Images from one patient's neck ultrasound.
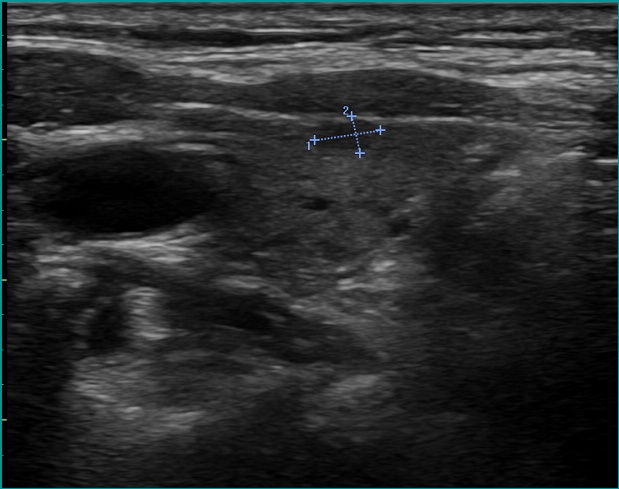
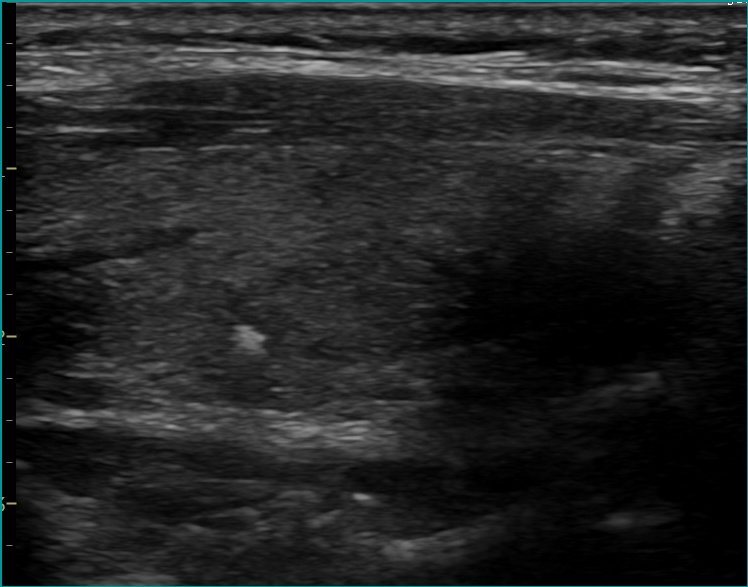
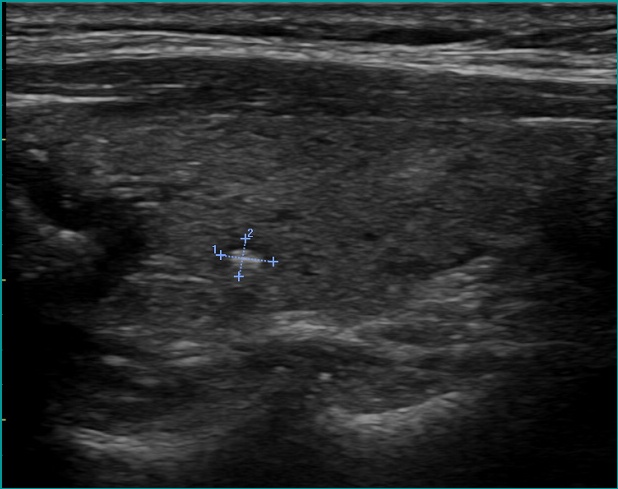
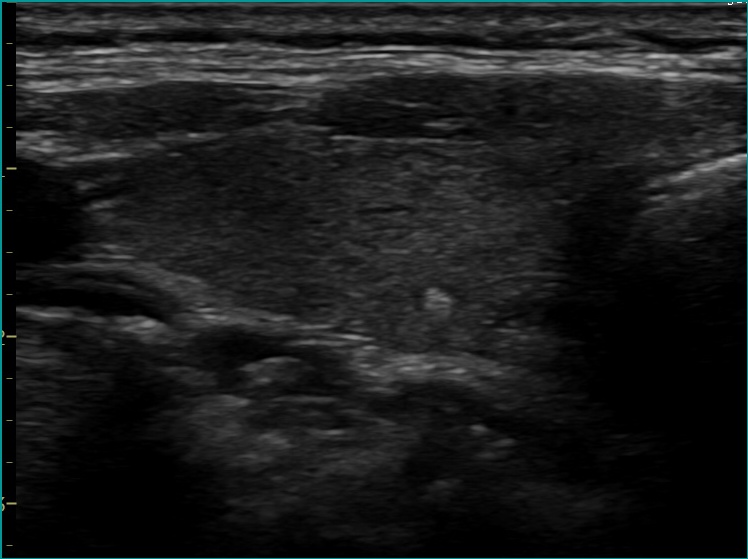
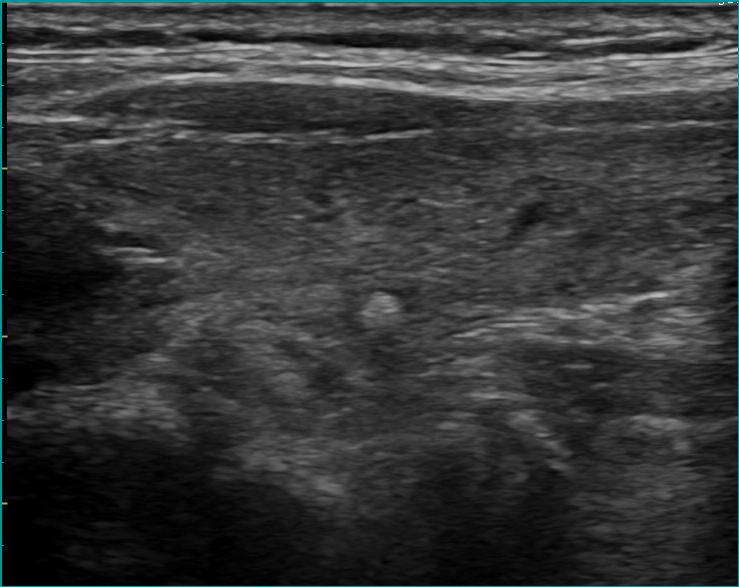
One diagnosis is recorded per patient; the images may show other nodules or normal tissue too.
{"images": [{"image": 1, "mode": "B-mode", "plane": "transverse", "calipers": true}, {"image": 2, "mode": "B-mode", "plane": "longitudinal", "calipers": false}, {"image": 3, "mode": "B-mode", "plane": "longitudinal", "calipers": true}, {"image": 4, "mode": "B-mode", "plane": null, "calipers": false}, {"image": 5, "mode": "B-mode", "plane": null, "calipers": false}], "surgical_pathology": "malignant"}